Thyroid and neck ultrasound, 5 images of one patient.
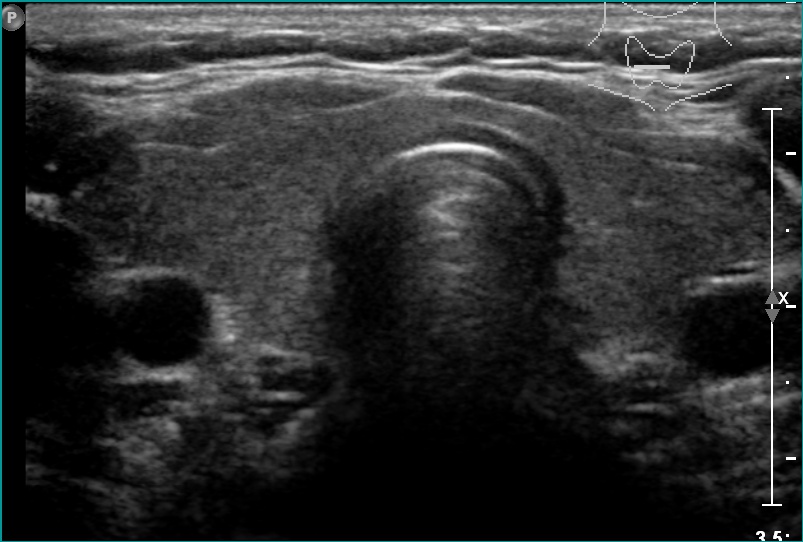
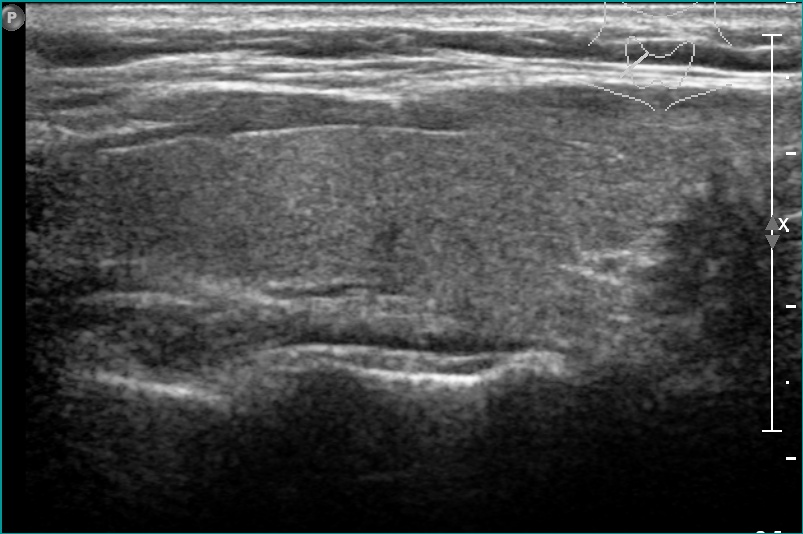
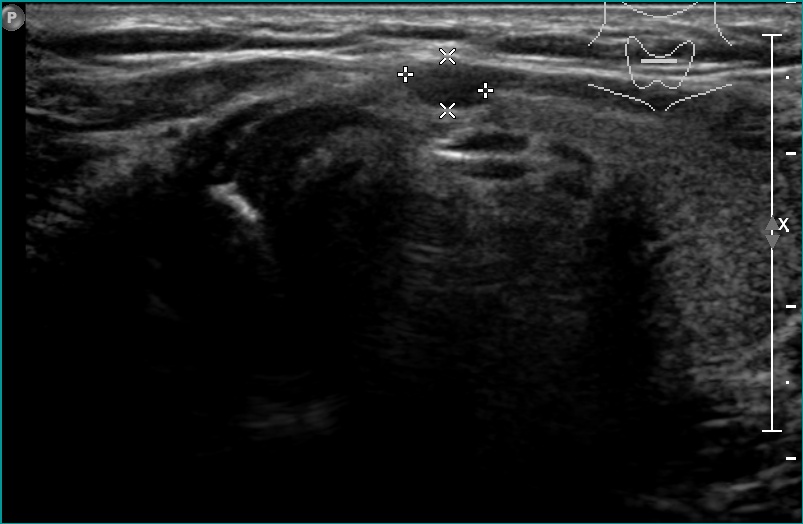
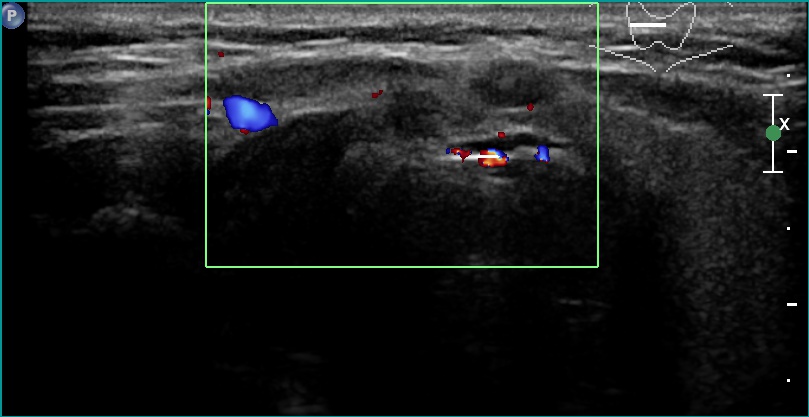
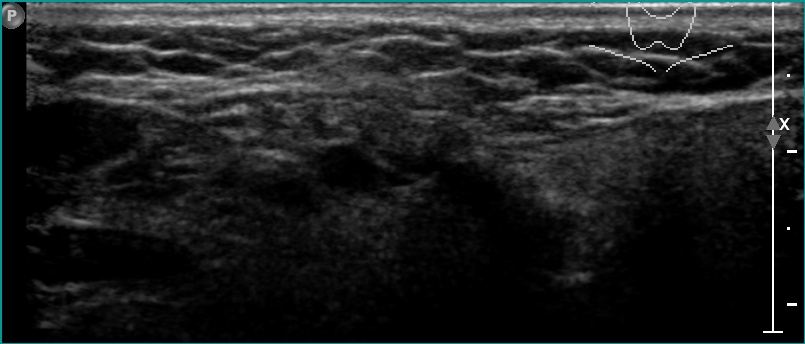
B-mode: images 1, 2, 3 and 5. Colour flow Doppler: image 4. Transverse: images 1 and 3. Longitudinal: image 2. Calipers on image 3.
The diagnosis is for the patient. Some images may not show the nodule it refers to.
Surgical histology: malignant.